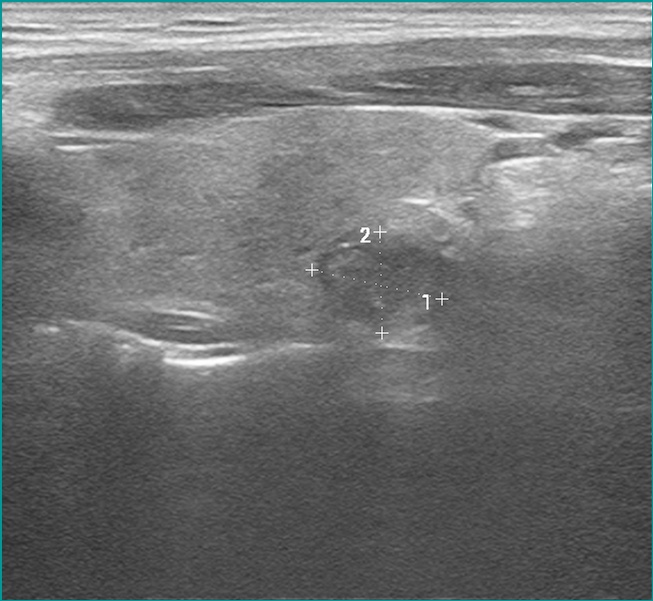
Ultrasound of the thyroid and neck.
Image 1: B-mode, with calipers.
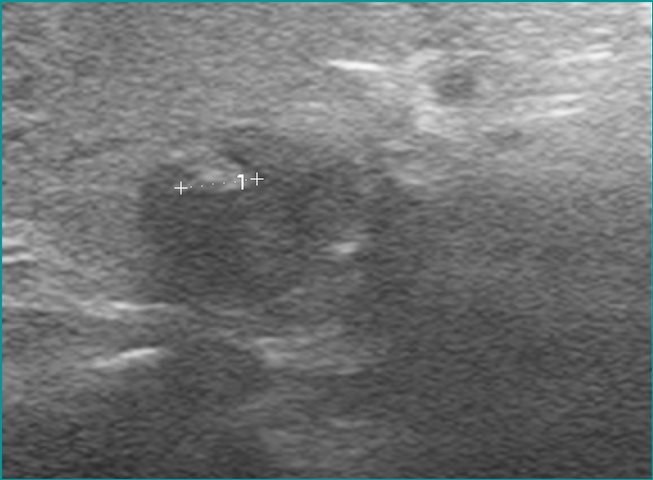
Image 2: B-mode, with calipers.
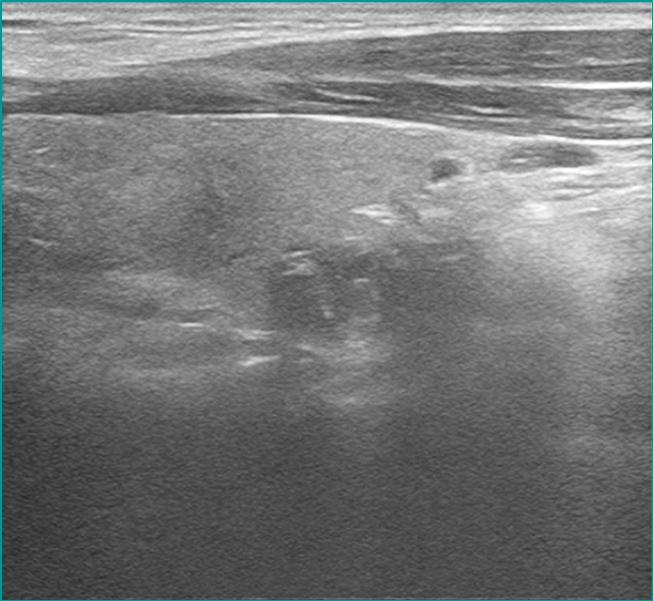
Image 3: B-mode.
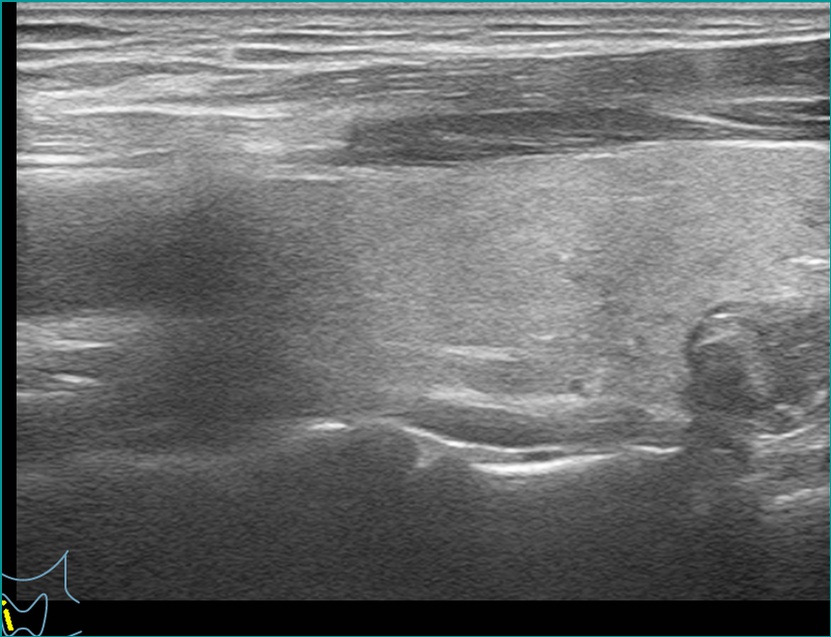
Image 4: B-mode, longitudinal.
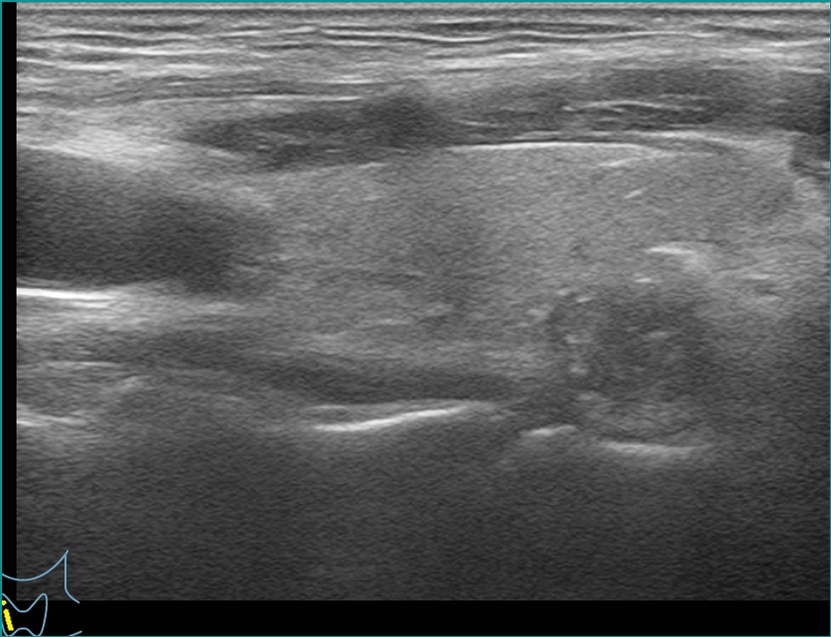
Image 5: B-mode, longitudinal.
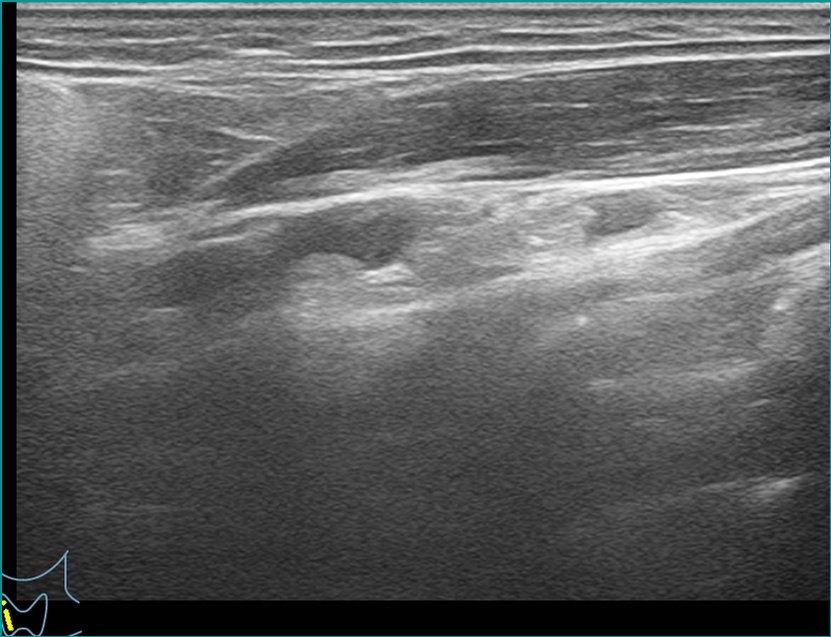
Image 6: B-mode.
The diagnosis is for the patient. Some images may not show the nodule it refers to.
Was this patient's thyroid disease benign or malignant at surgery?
Pathology after thyroid surgery: benign.